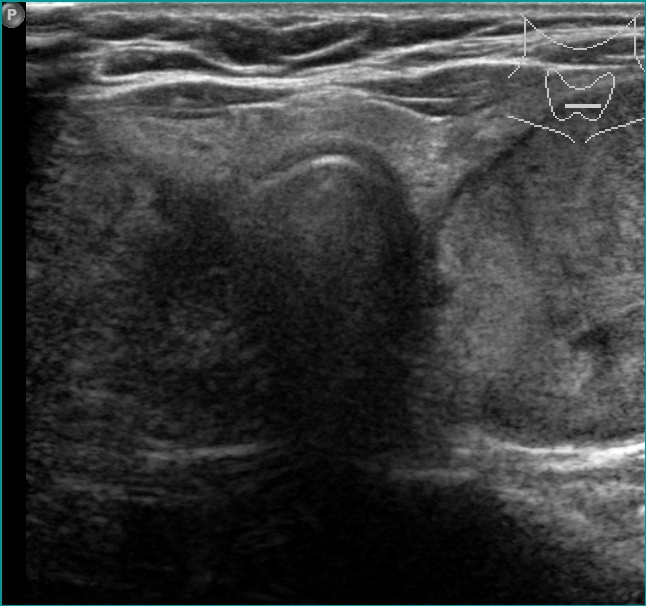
Neck ultrasound for thyroid disease.
Image 1: Grey-scale, transverse.
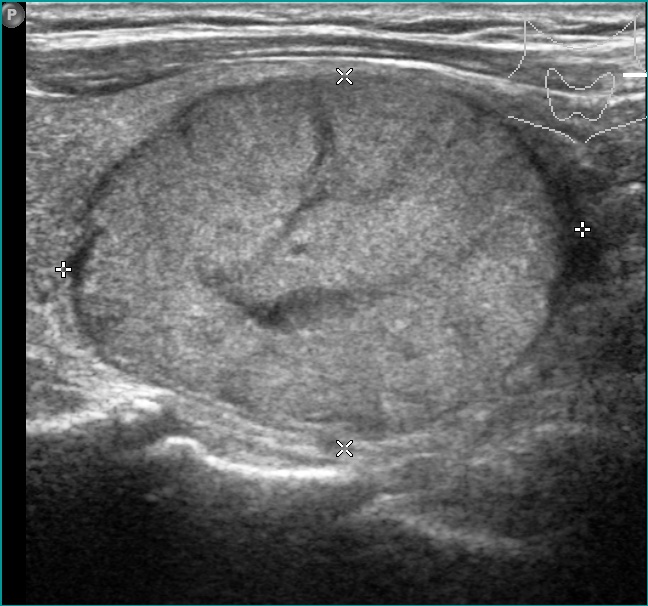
Image 2: Grey-scale, with calipers.
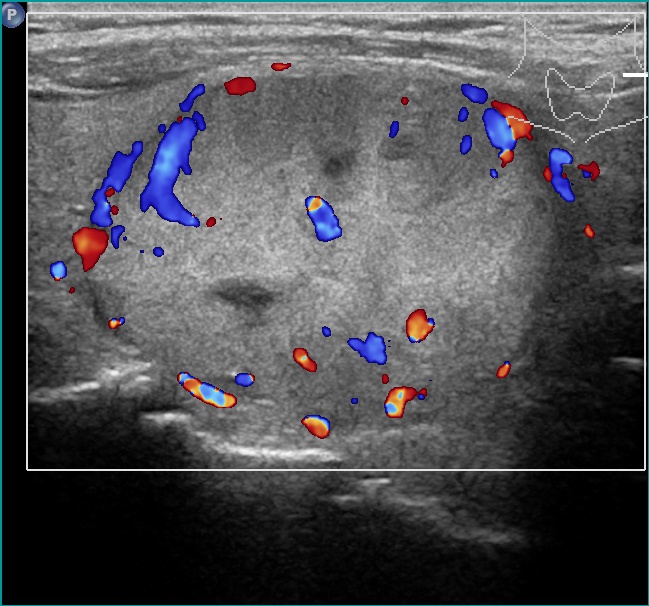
Image 3: Colour Doppler.
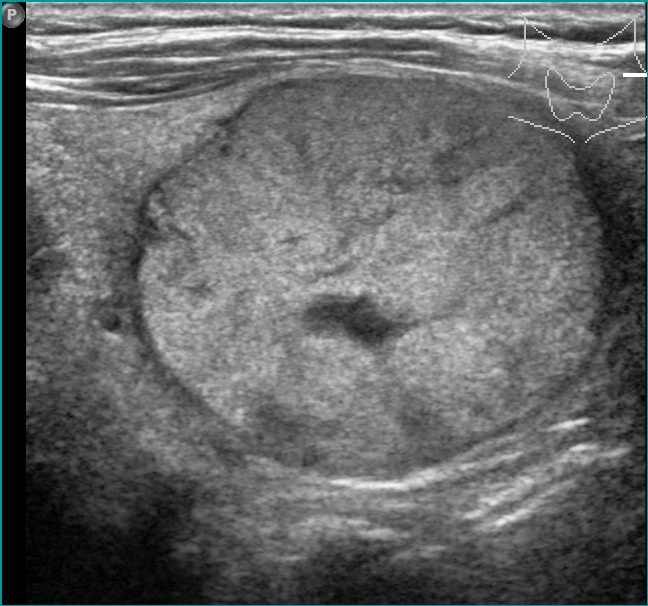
Image 4: Grey-scale.
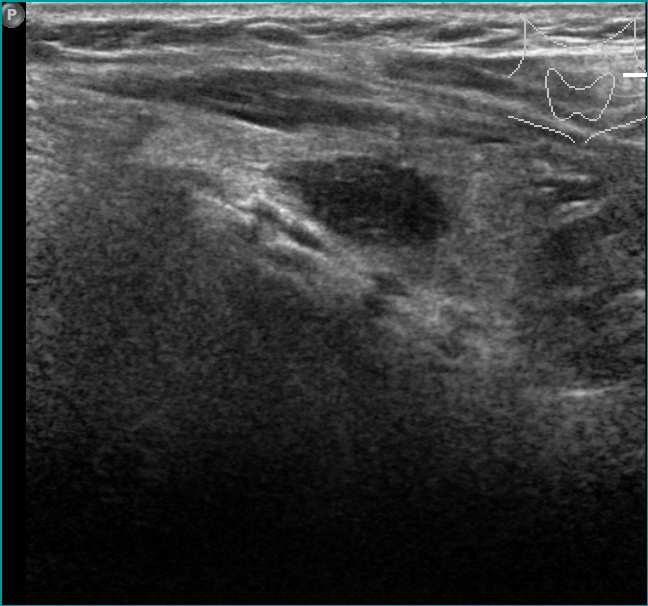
Image 5: Grey-scale.
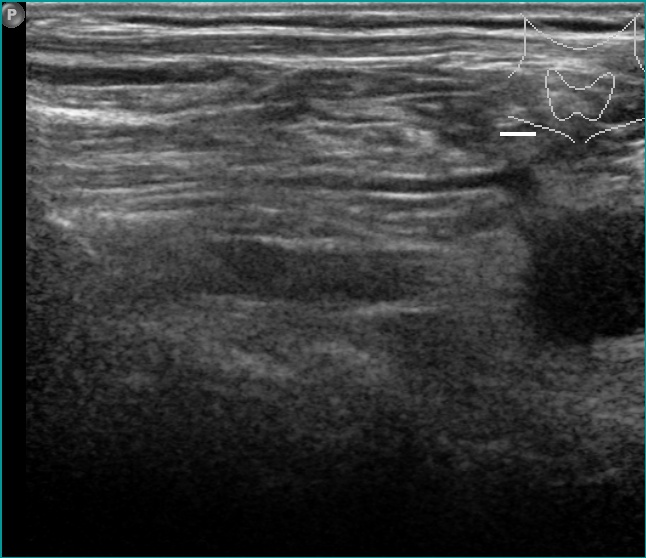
Image 6: Grey-scale.
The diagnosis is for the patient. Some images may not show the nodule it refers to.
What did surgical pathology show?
Malignant.